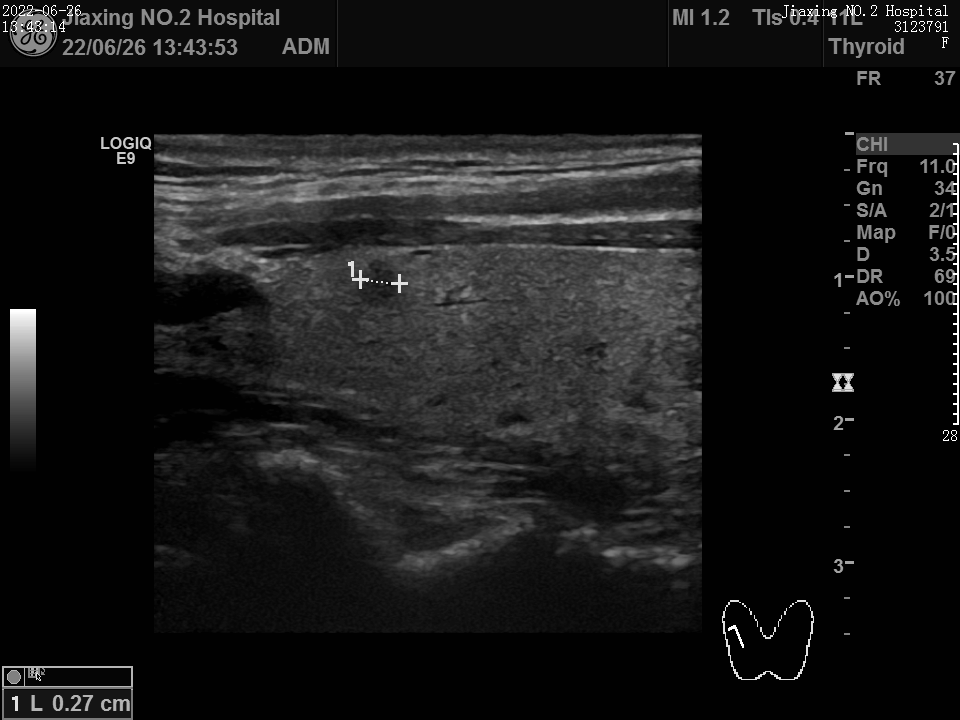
Neck ultrasound for thyroid disease.
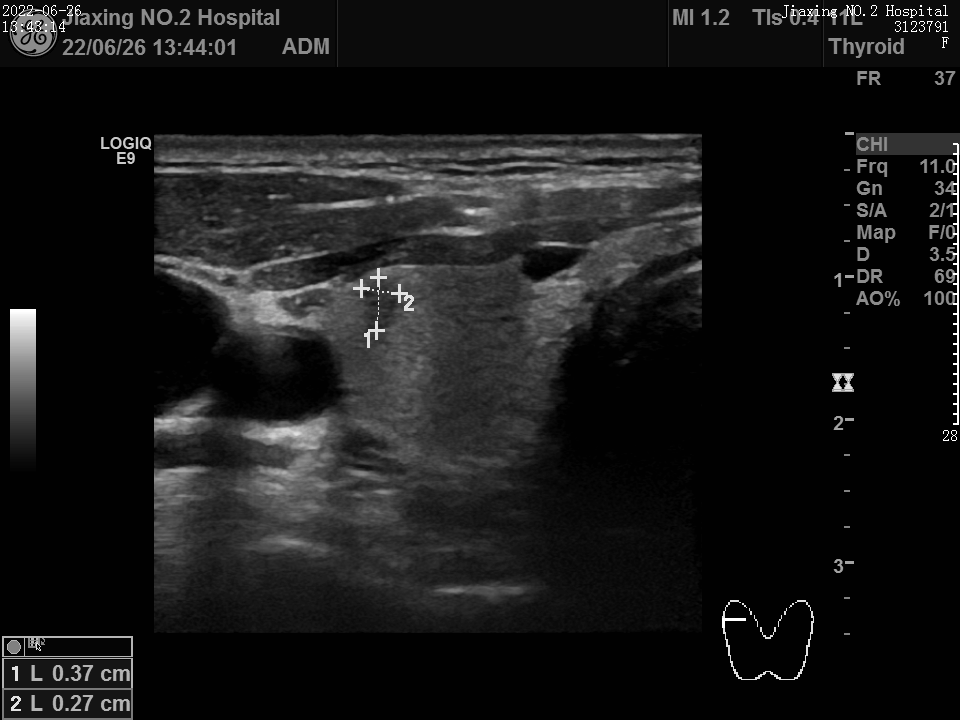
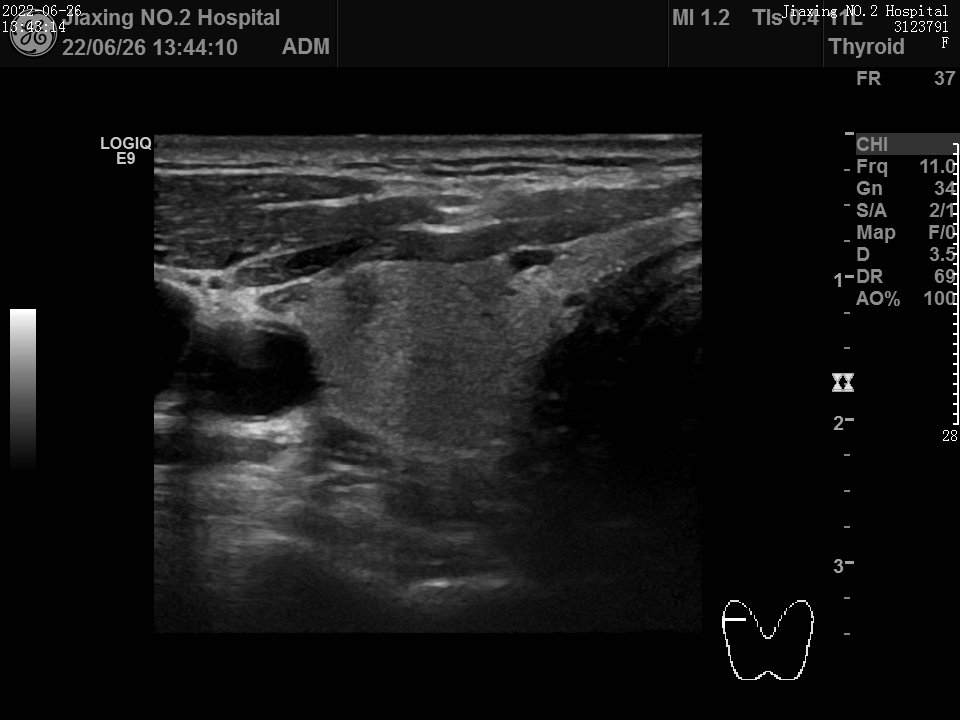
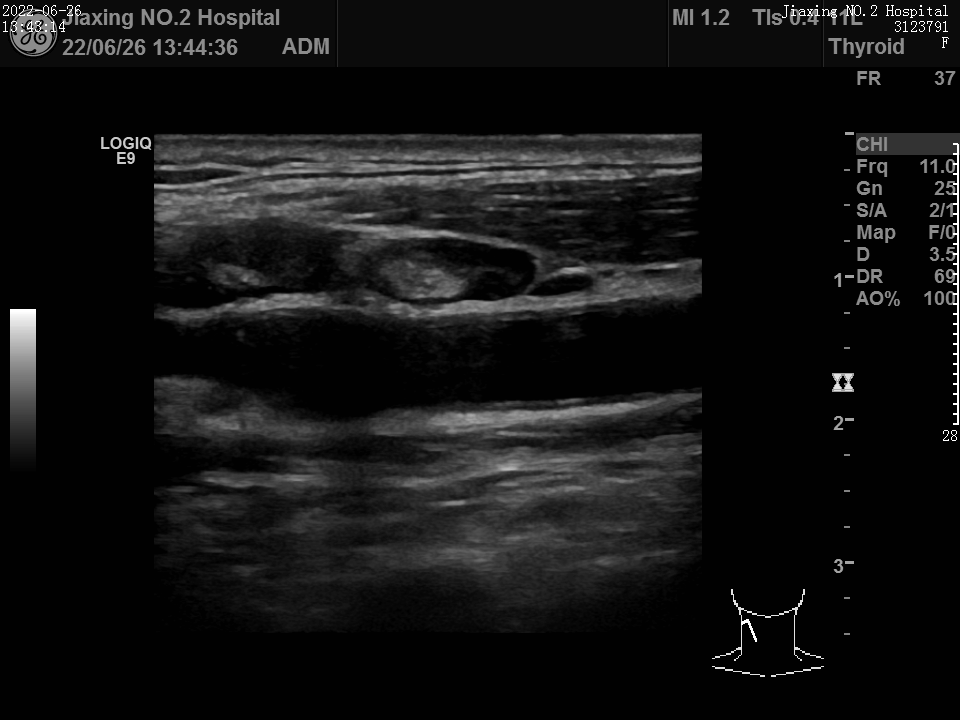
B-mode: all images. Transverse: images 2 and 3. Longitudinal: image 1. Calipers are placed on images 1 and 2.
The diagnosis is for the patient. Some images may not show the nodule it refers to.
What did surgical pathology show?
Malignant.